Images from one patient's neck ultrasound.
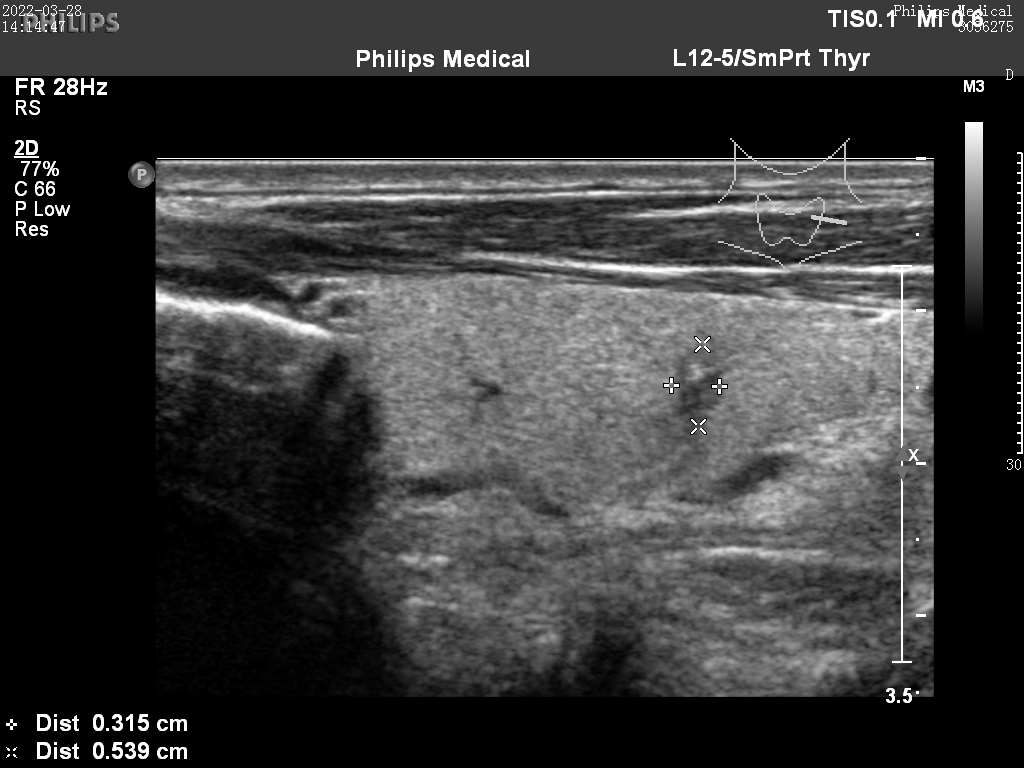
Image 1: Grey-scale, calipers placed.
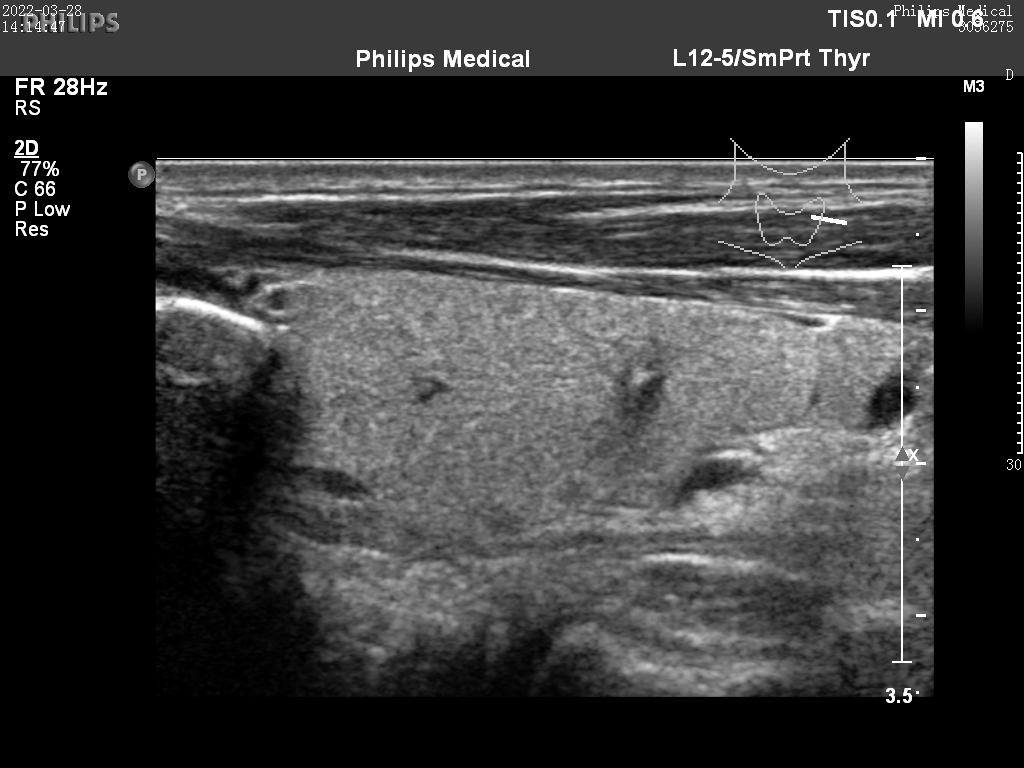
Image 2: Grey-scale.
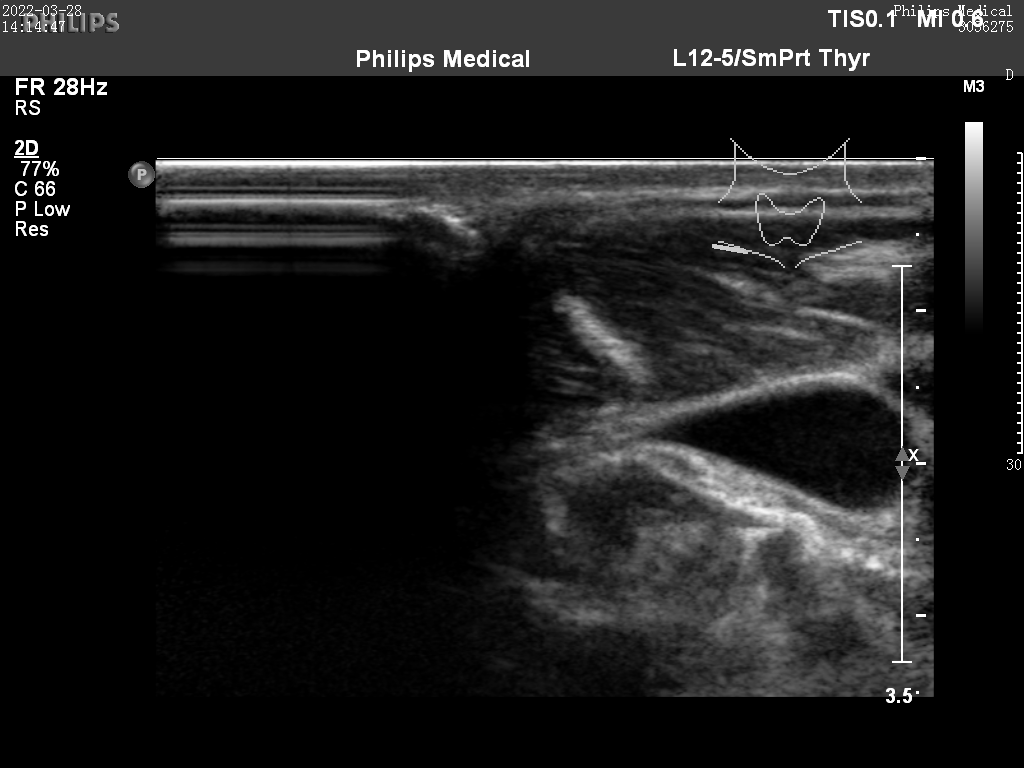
Image 3: Grey-scale.
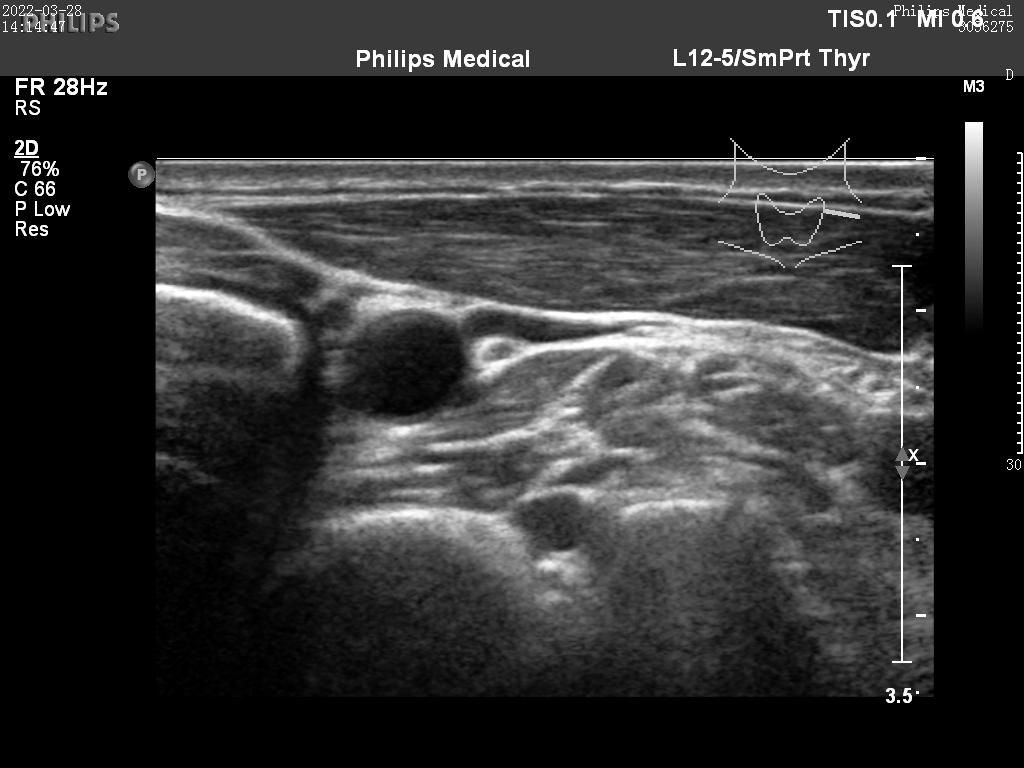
Image 4: Grey-scale.
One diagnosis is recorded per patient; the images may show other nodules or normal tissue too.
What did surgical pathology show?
Malignant.